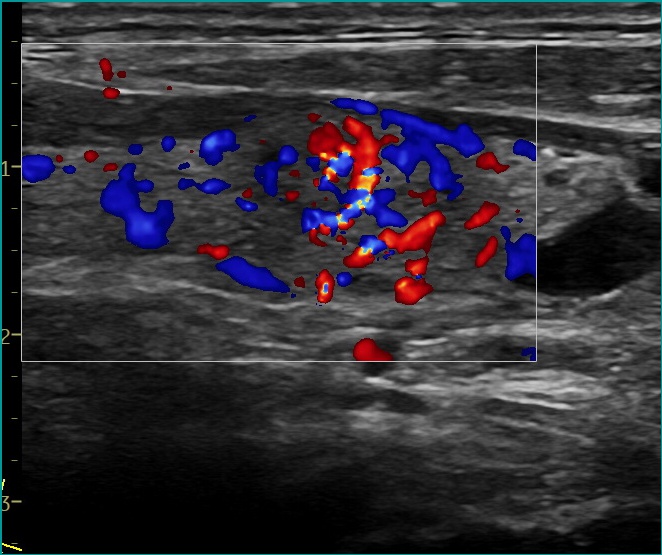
Ultrasound of the thyroid and neck.
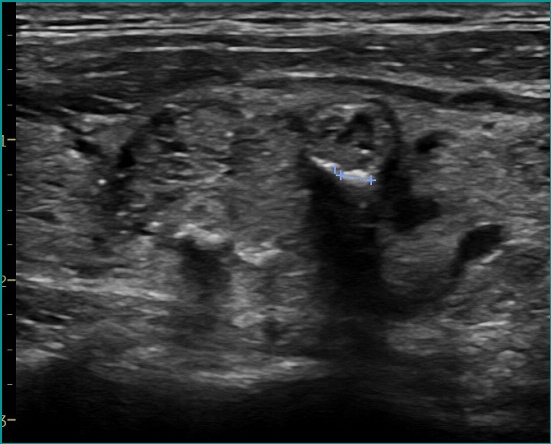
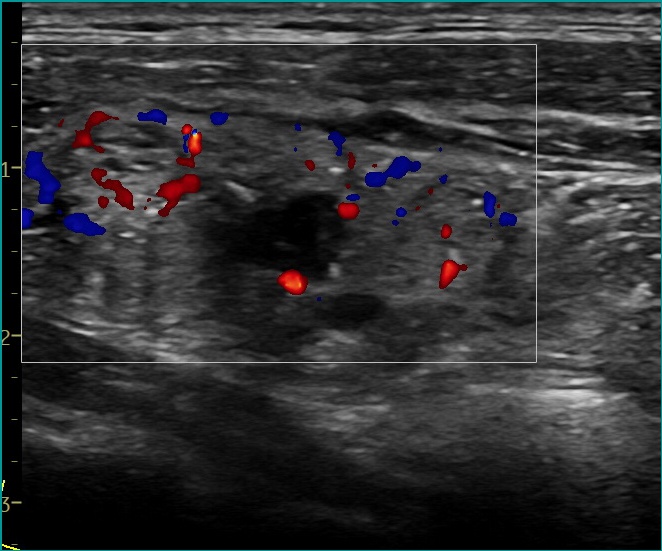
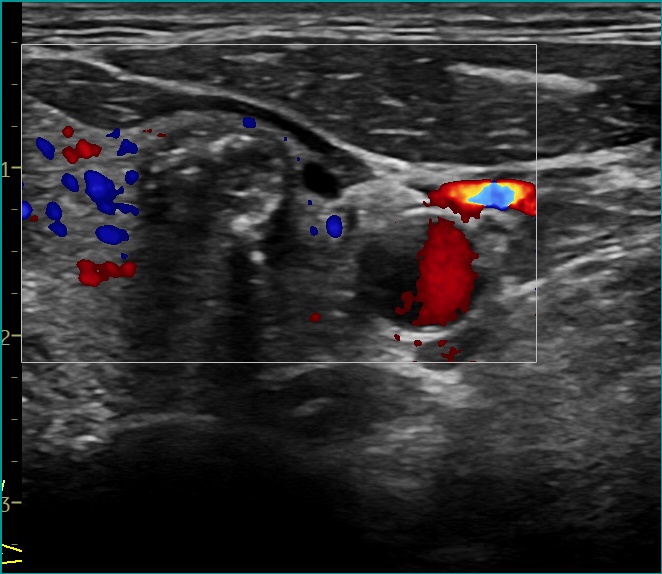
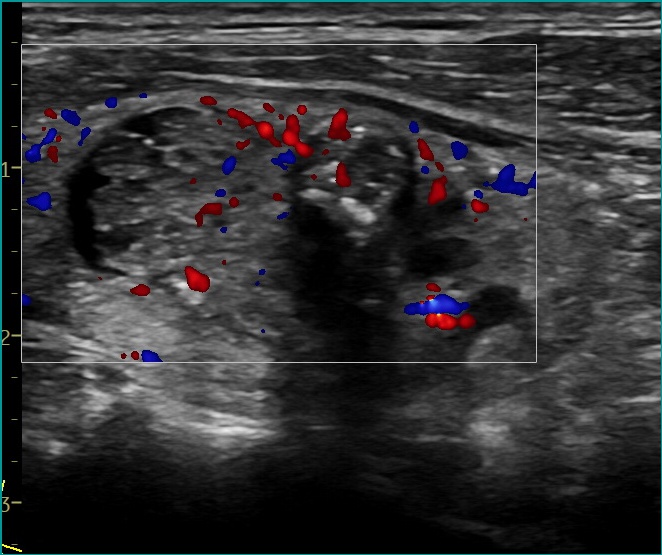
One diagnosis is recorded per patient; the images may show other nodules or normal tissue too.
{"images": [{"image": 1, "mode": "colour Doppler", "plane": null, "calipers": false}, {"image": 2, "mode": "B-mode", "plane": null, "calipers": true}, {"image": 3, "mode": "colour Doppler", "plane": null, "calipers": false}, {"image": 4, "mode": "colour Doppler", "plane": null, "calipers": false}, {"image": 5, "mode": "colour Doppler", "plane": null, "calipers": false}], "surgical_pathology": "malignant"}